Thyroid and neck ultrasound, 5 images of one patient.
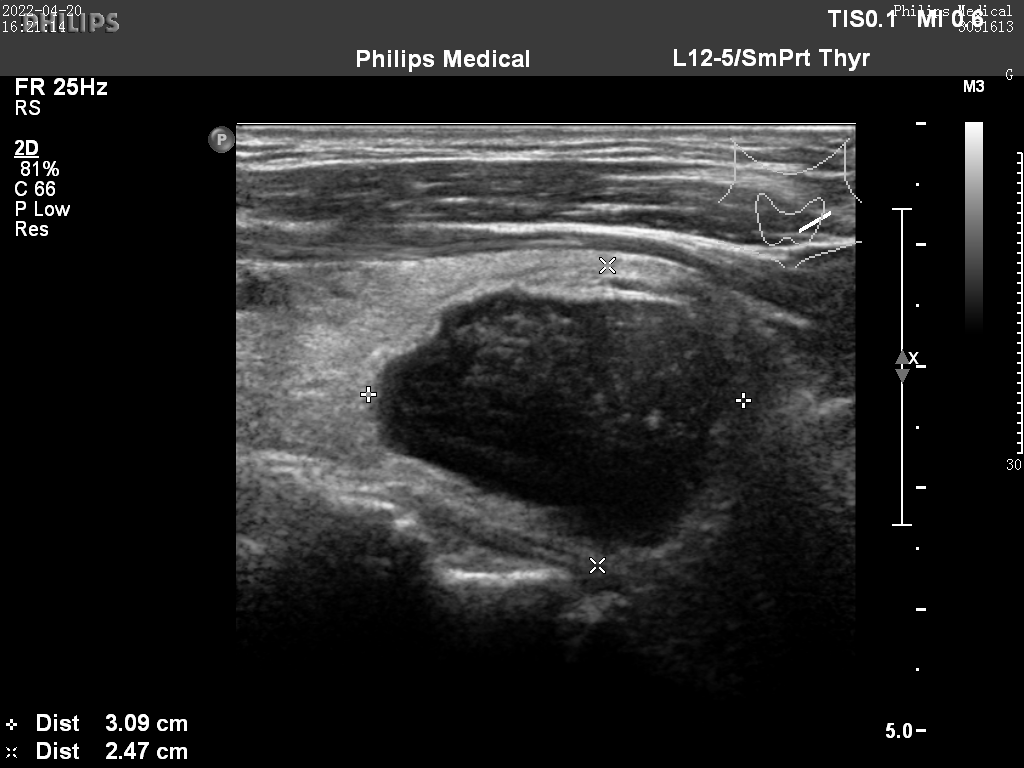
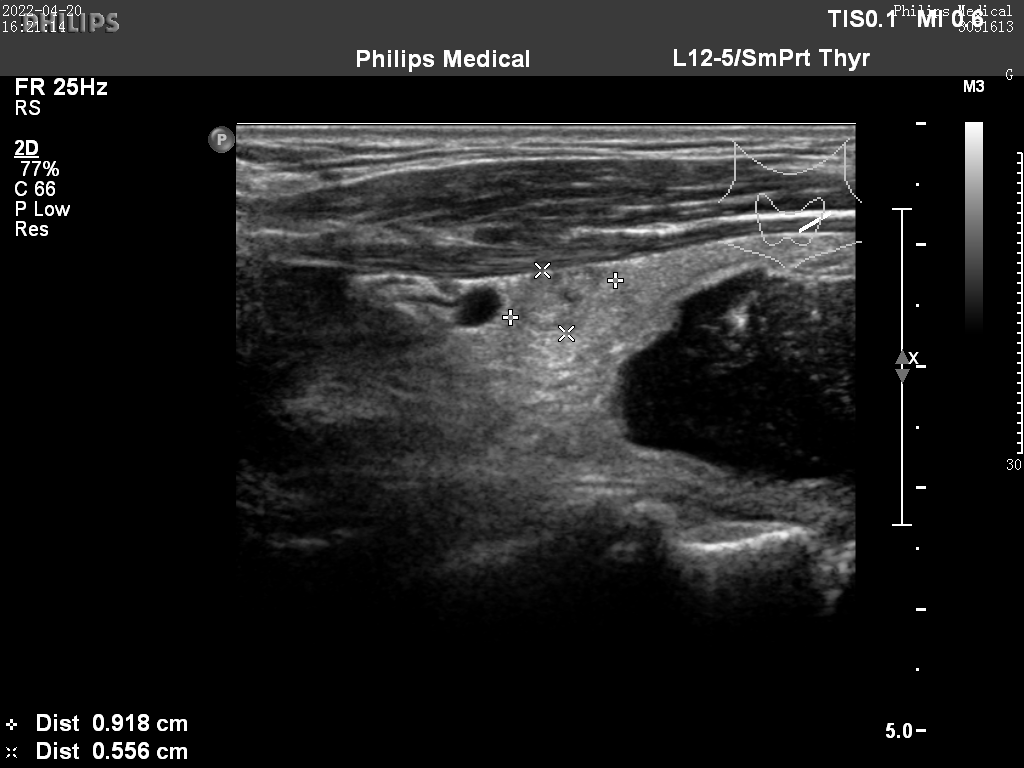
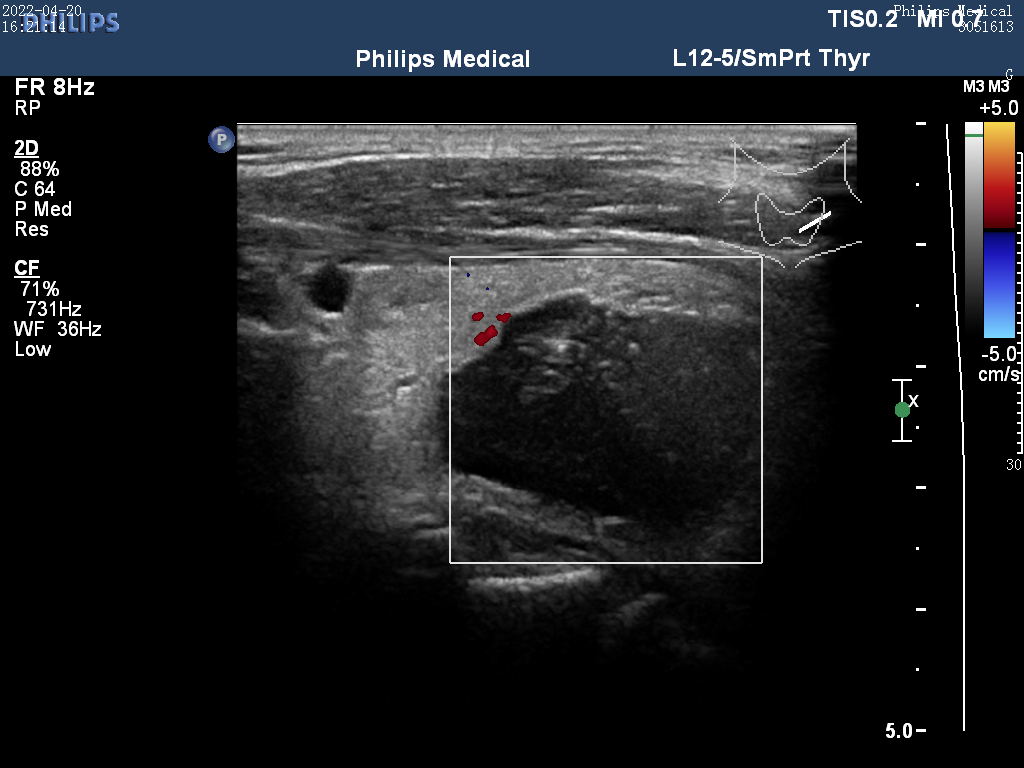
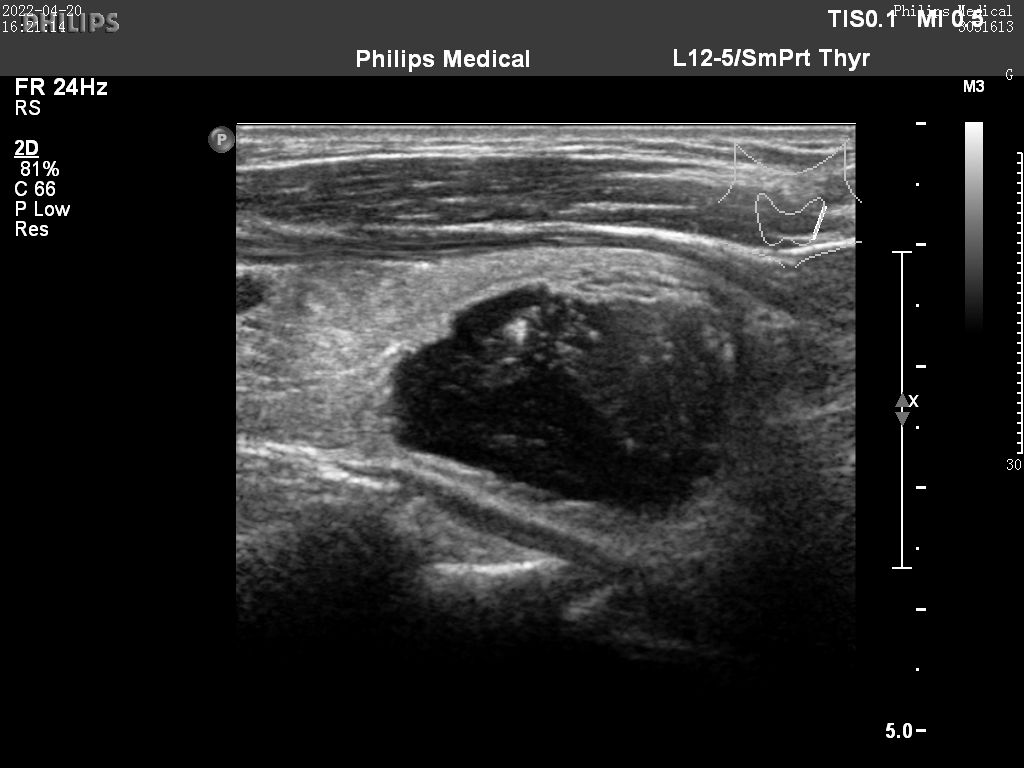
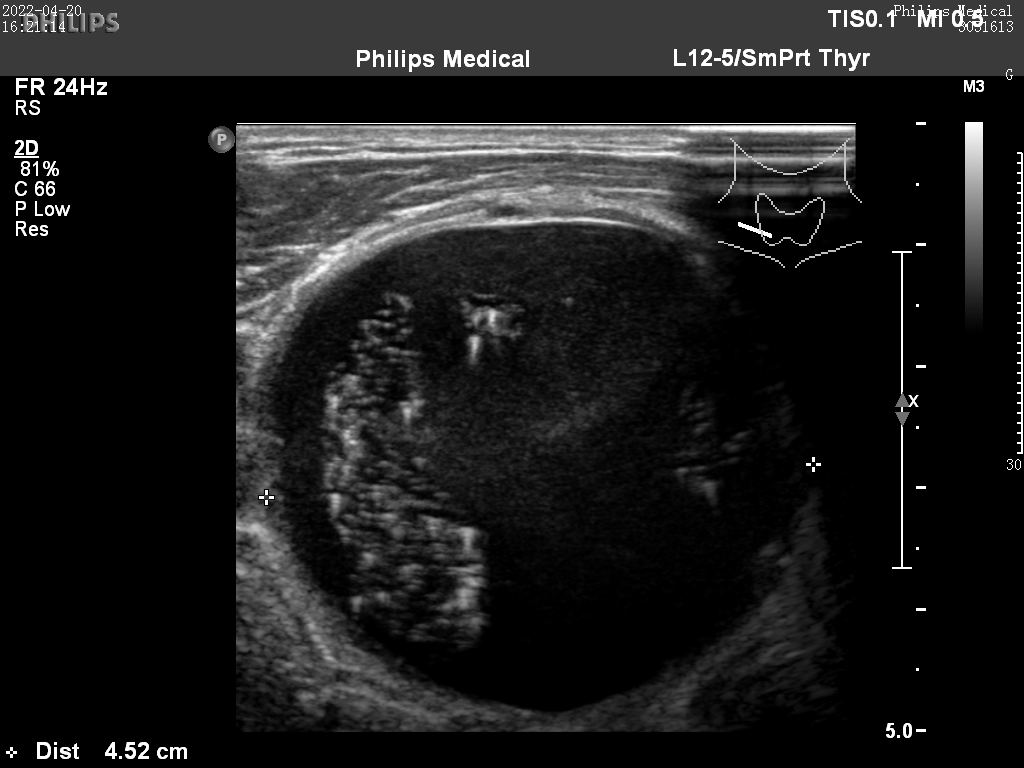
Grey-scale: images 1, 2, 4 and 5. Colour Doppler: image 3. Longitudinal: image 4. Calipers on images 1, 2 and 5.
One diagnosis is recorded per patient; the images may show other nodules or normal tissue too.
Final histological diagnosis after thyroidectomy: benign.